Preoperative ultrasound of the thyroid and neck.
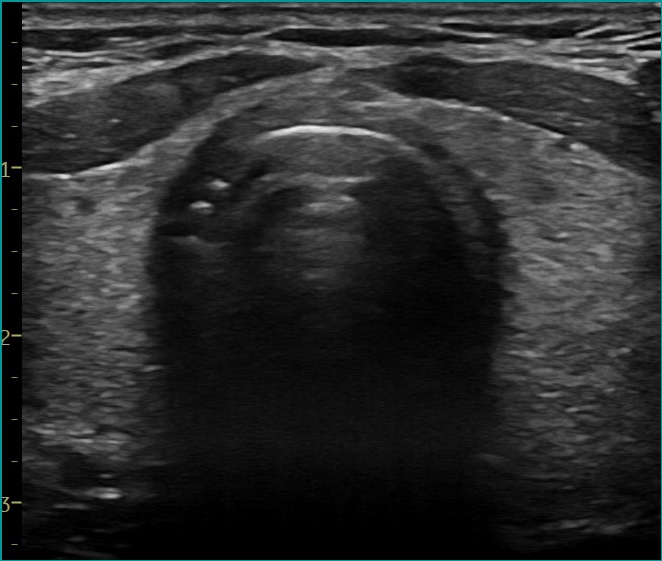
Image 1: Grey-scale, transverse.
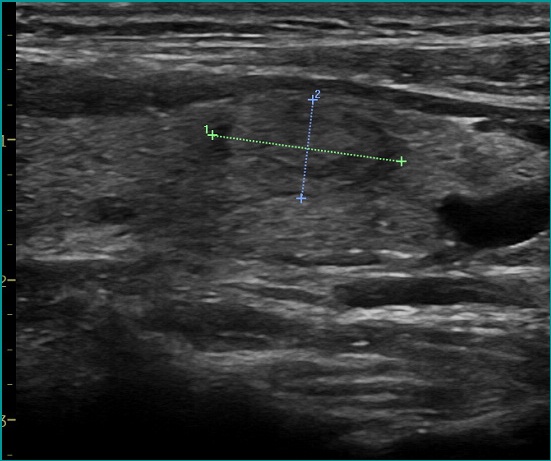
Image 2: Grey-scale, with calipers.
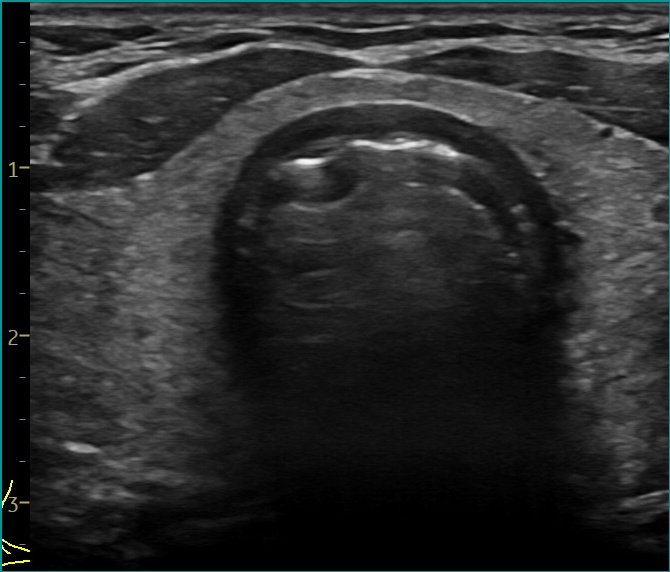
Image 3: Grey-scale, transverse.
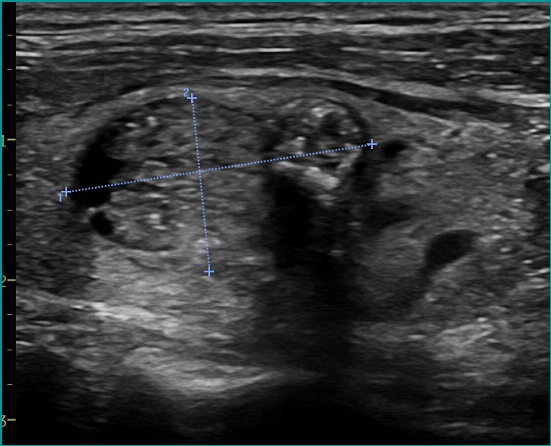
Image 4: Grey-scale, with calipers.
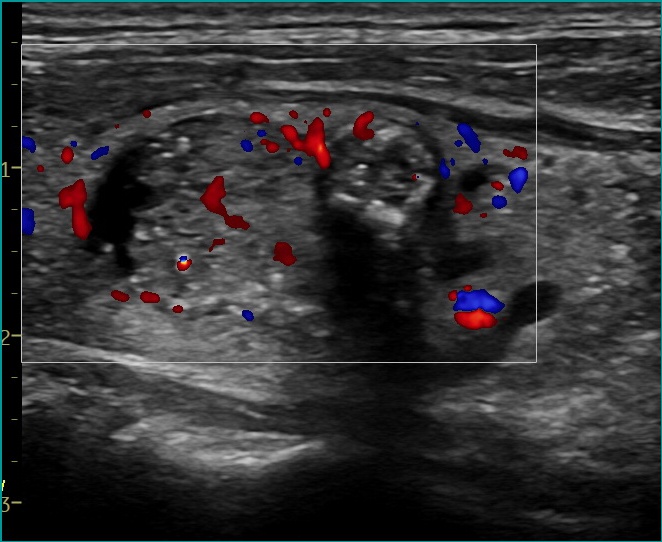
Image 5: Colour flow Doppler.
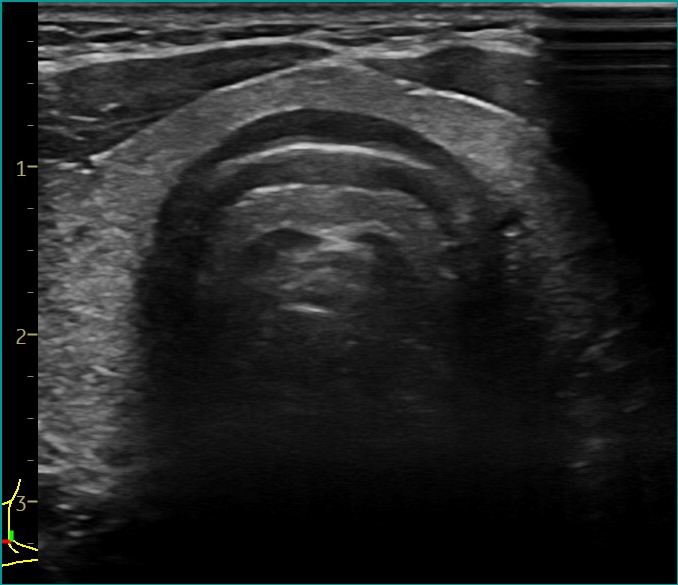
Image 6: Grey-scale, transverse.
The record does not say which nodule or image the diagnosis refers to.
Postoperative pathology: malignant.